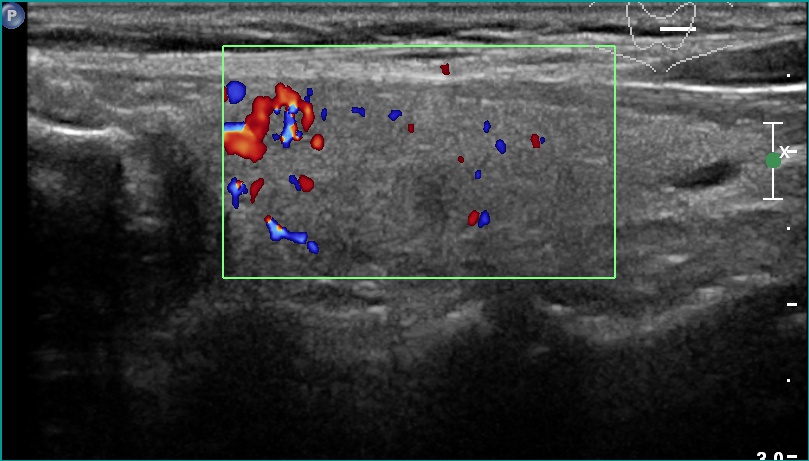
Neck ultrasound for thyroid disease.
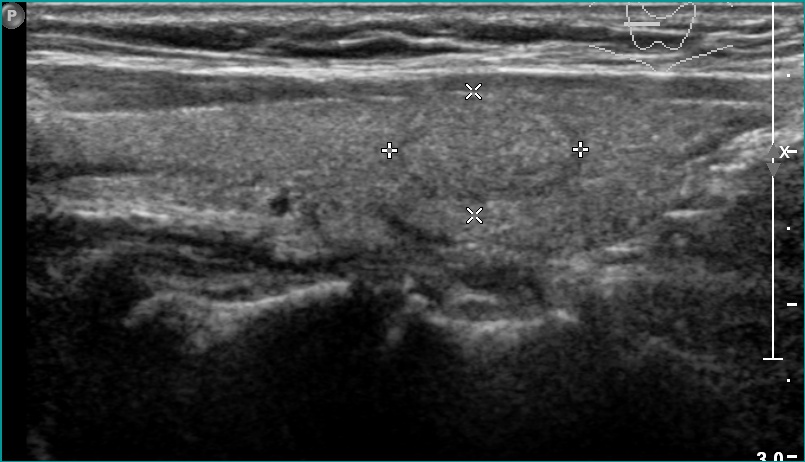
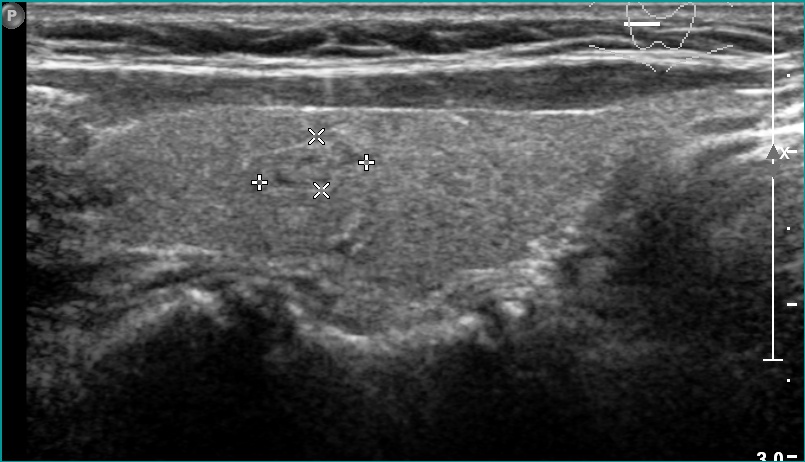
B-mode: images 2 and 3. Colour flow Doppler: image 1. Longitudinal: image 2. Calipers are placed on images 2 and 3.
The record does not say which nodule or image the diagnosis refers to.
The thyroid tissue removed at surgery was malignant on histology.